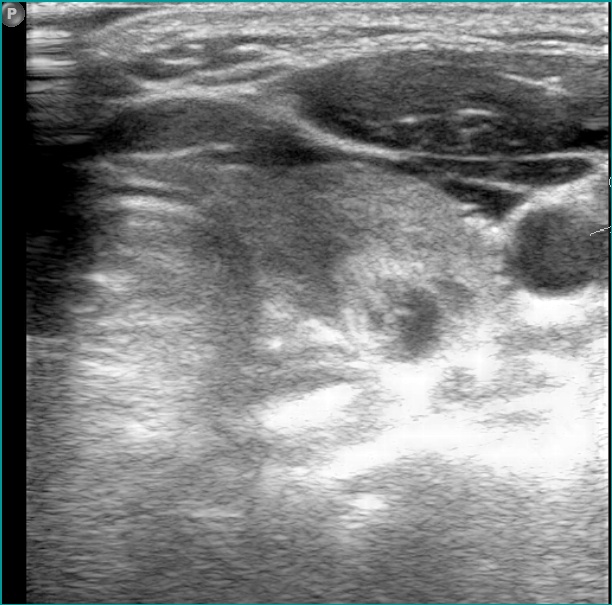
Thyroid ultrasound examination.
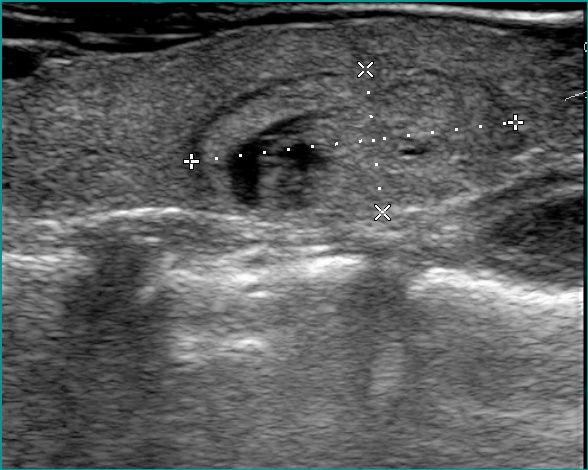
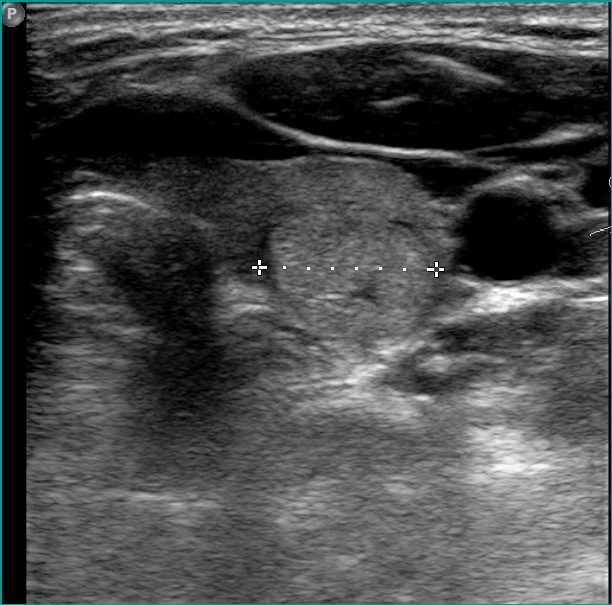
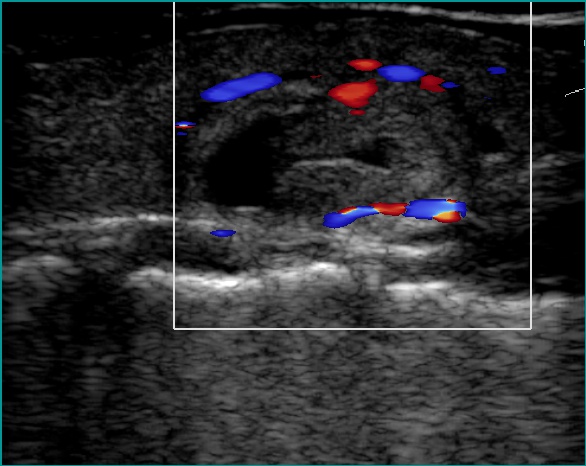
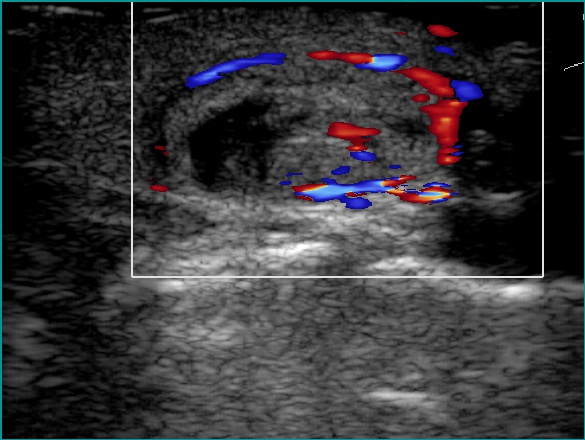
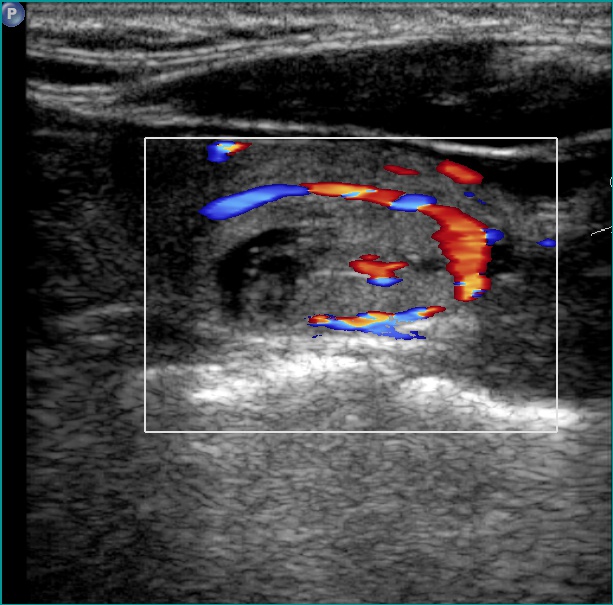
Grey-scale: images 1, 2 and 3. Colour Doppler: images 4, 5 and 6. Transverse: images 1 and 3. Calipers on images 2 and 3.
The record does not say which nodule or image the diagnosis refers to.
Histology (surgical specimen): benign.